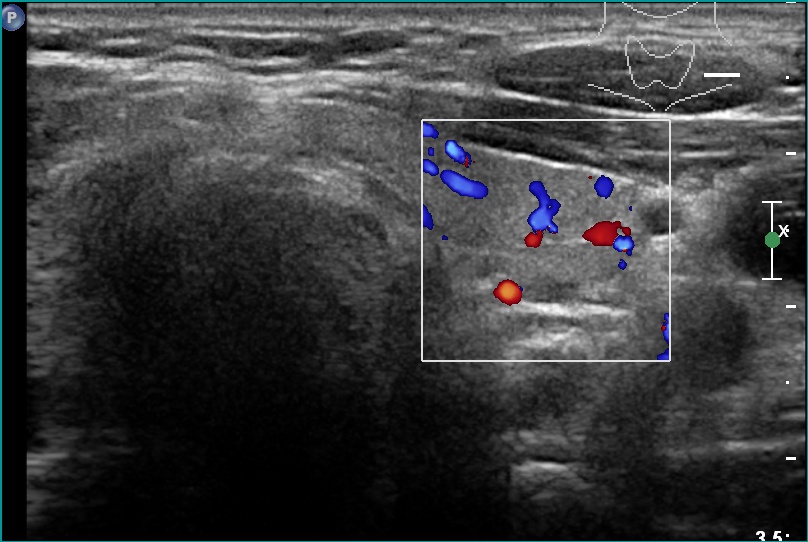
Thyroid sonography.
Image 1: Colour flow Doppler, transverse.
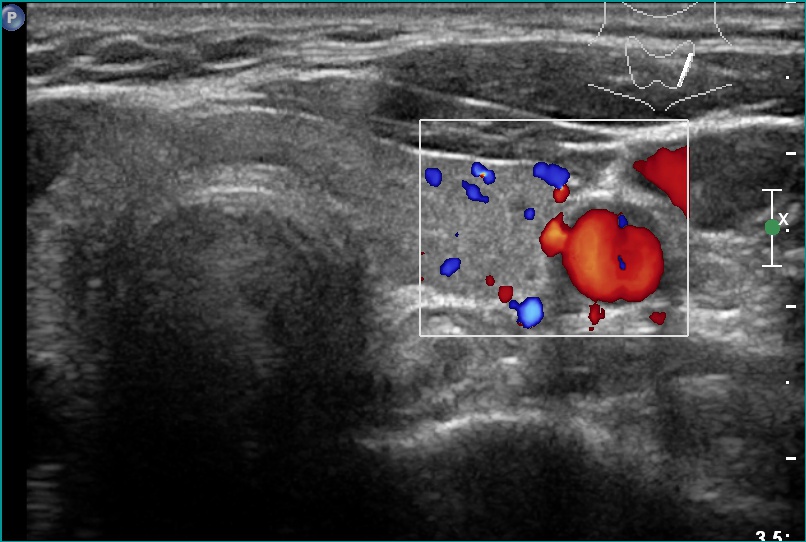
Image 2: Colour flow Doppler.
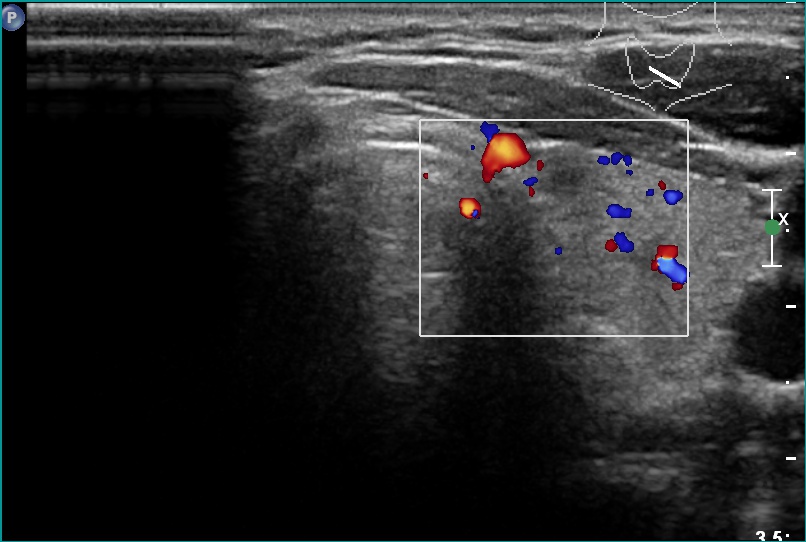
Image 3: Colour flow Doppler.
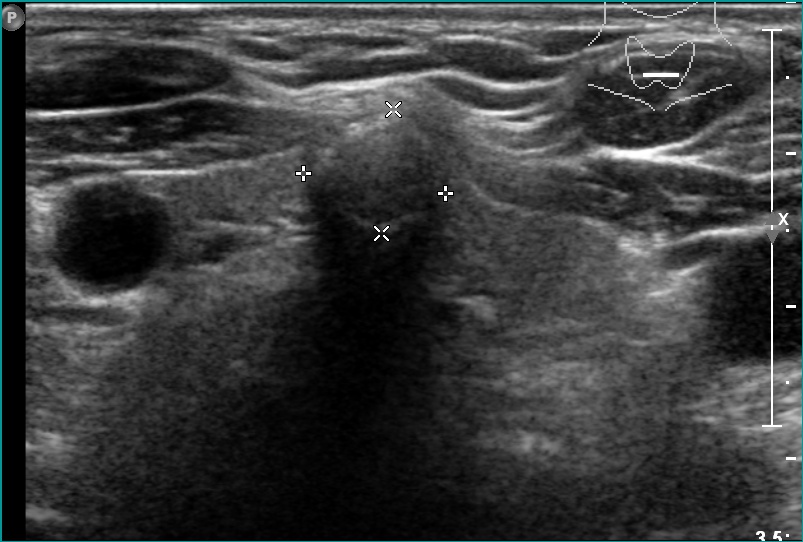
Image 4: Grey-scale, transverse, calipers placed.
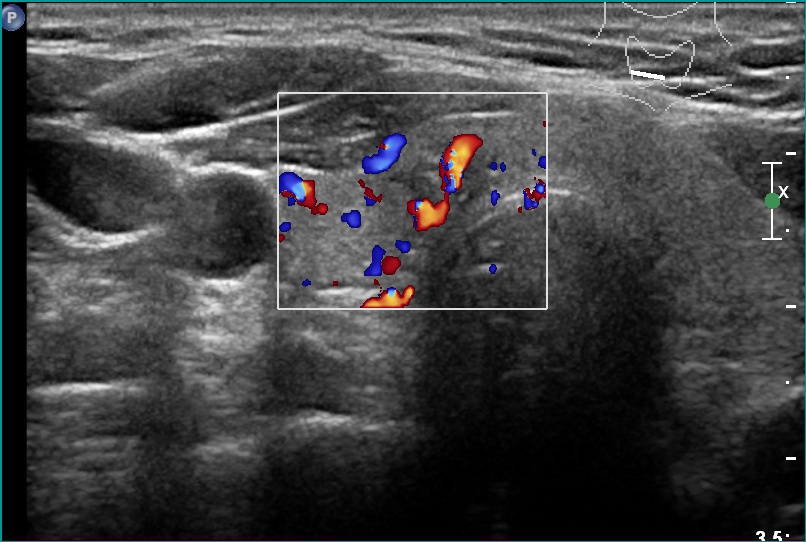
Image 5: Colour flow Doppler, transverse.
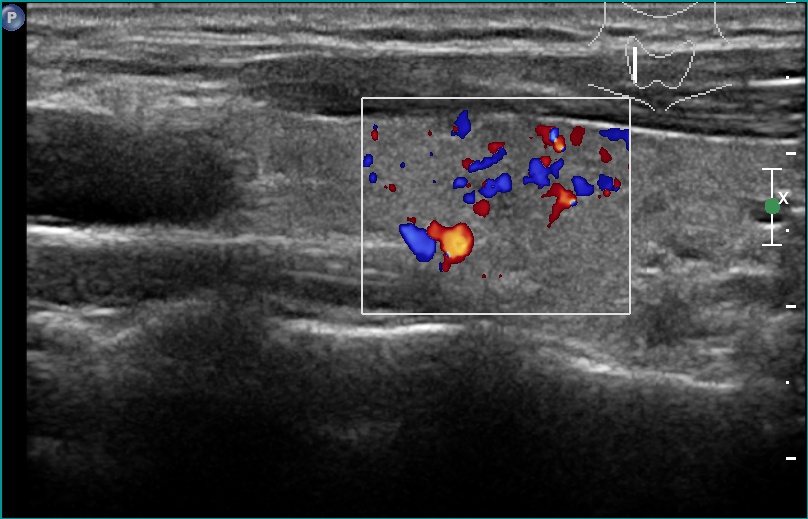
Image 6: Colour flow Doppler, longitudinal.
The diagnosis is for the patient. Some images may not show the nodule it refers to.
Surgical histology: malignant.